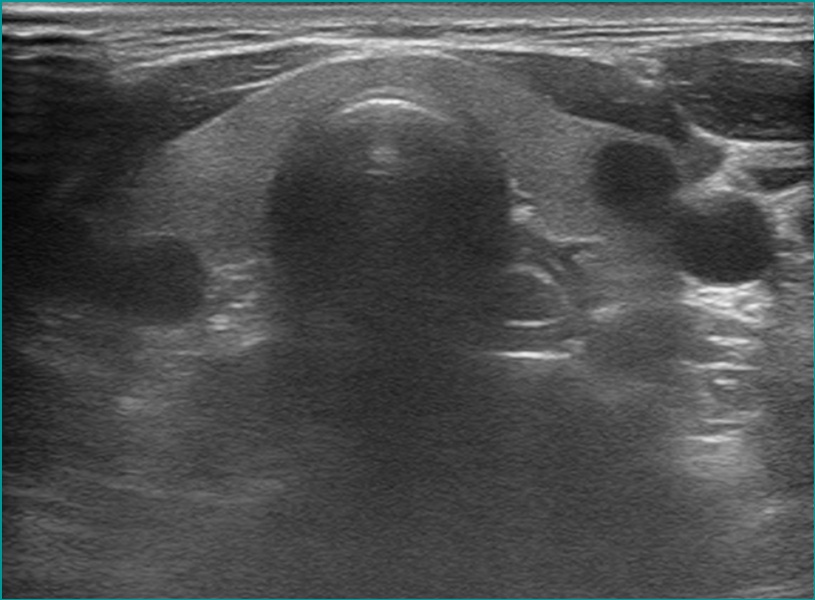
Thyroid ultrasound examination, with neck views.
Image 1: B-mode, transverse.
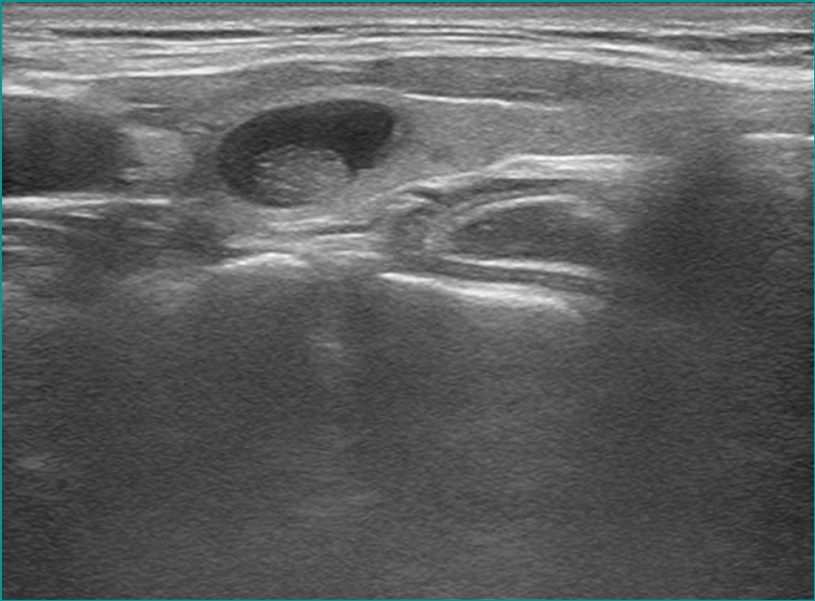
Image 2: B-mode.
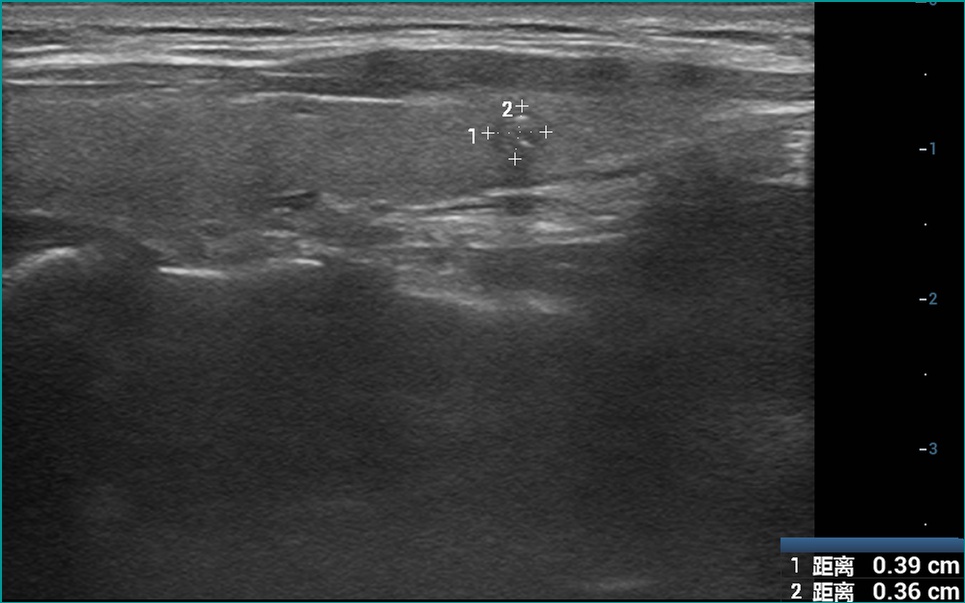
Image 3: B-mode, longitudinal, with calipers.
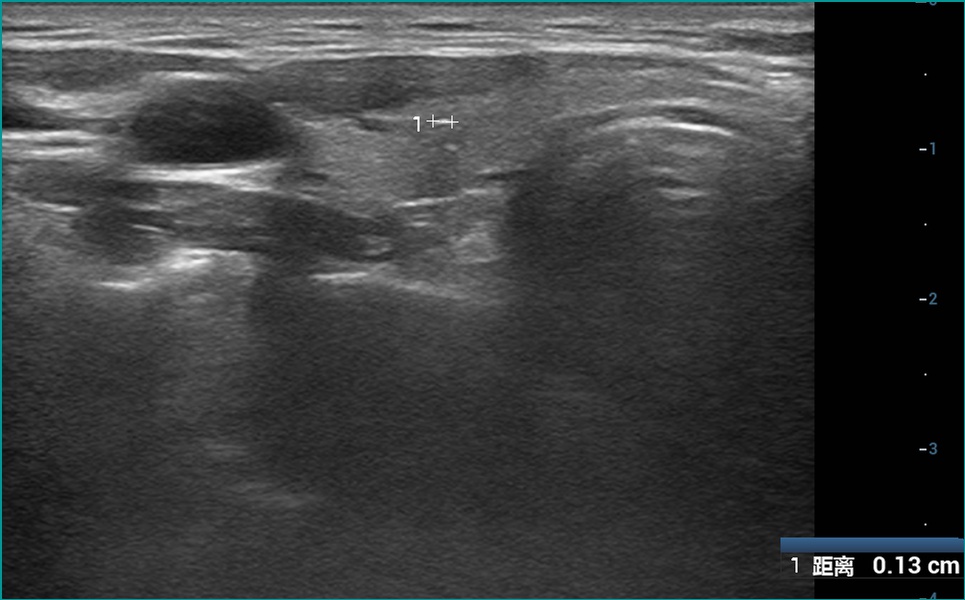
Image 4: B-mode, transverse, with calipers.
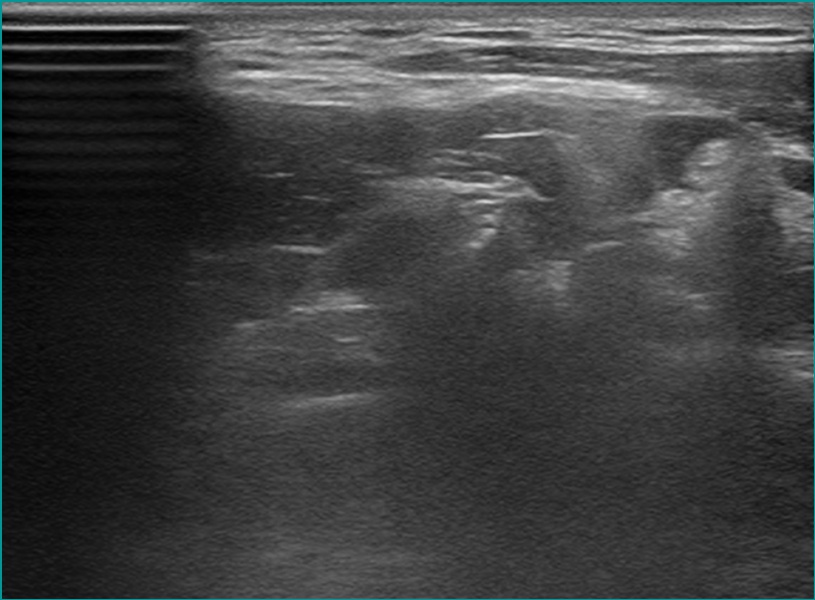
Image 5: B-mode.
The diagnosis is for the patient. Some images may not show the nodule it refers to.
Histology (surgical specimen): malignant.